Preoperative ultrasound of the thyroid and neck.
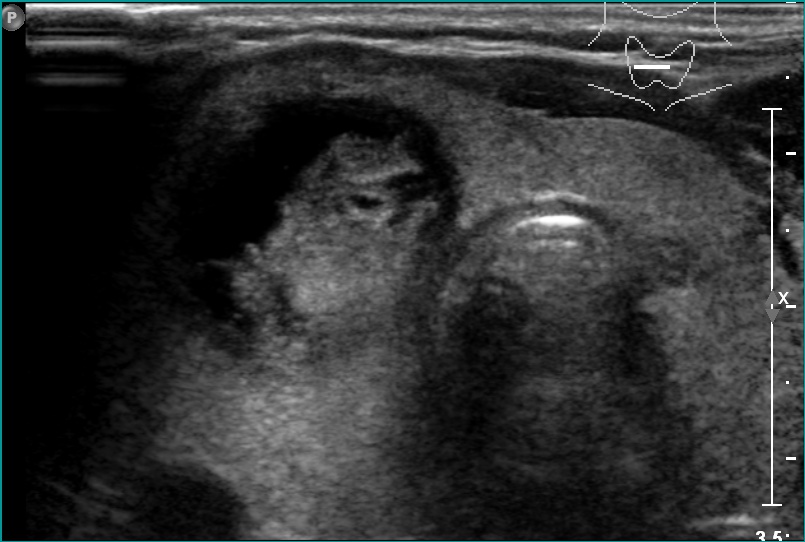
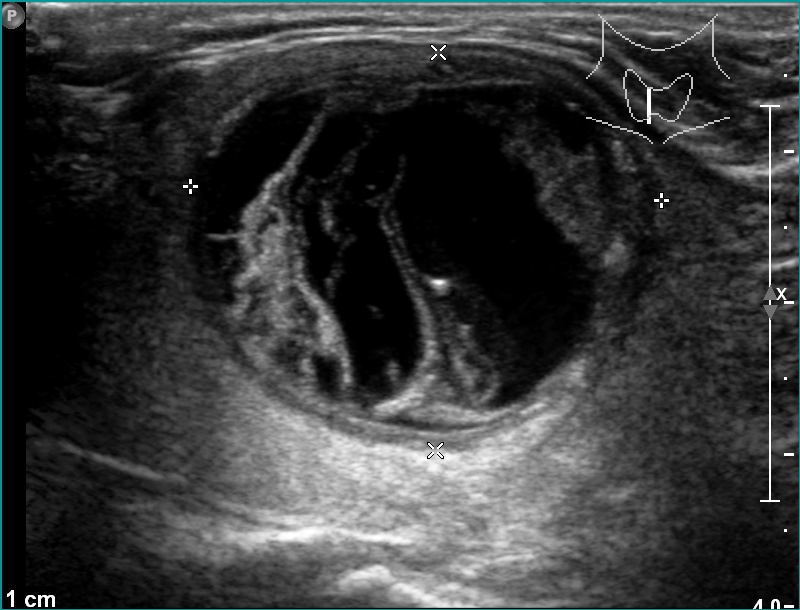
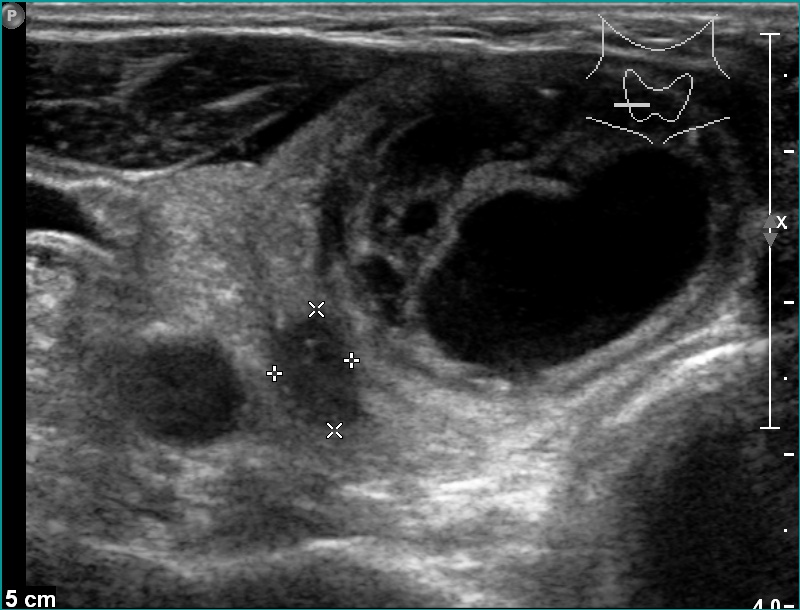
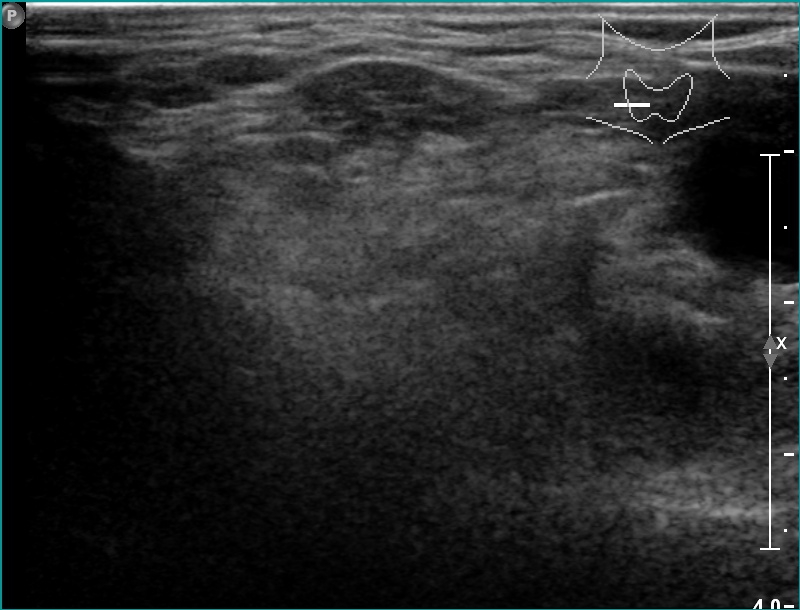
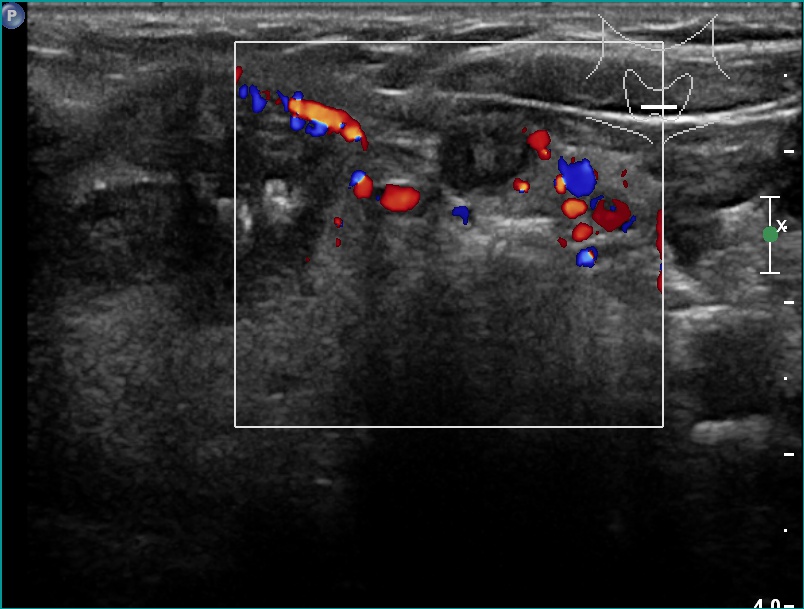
B-mode: images 1, 2, 3 and 4. Colour Doppler: image 5. Transverse: images 1, 4 and 5. Longitudinal: image 2. Calipers on images 2 and 3.
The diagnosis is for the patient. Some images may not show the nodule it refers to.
Pathology after thyroid surgery: benign.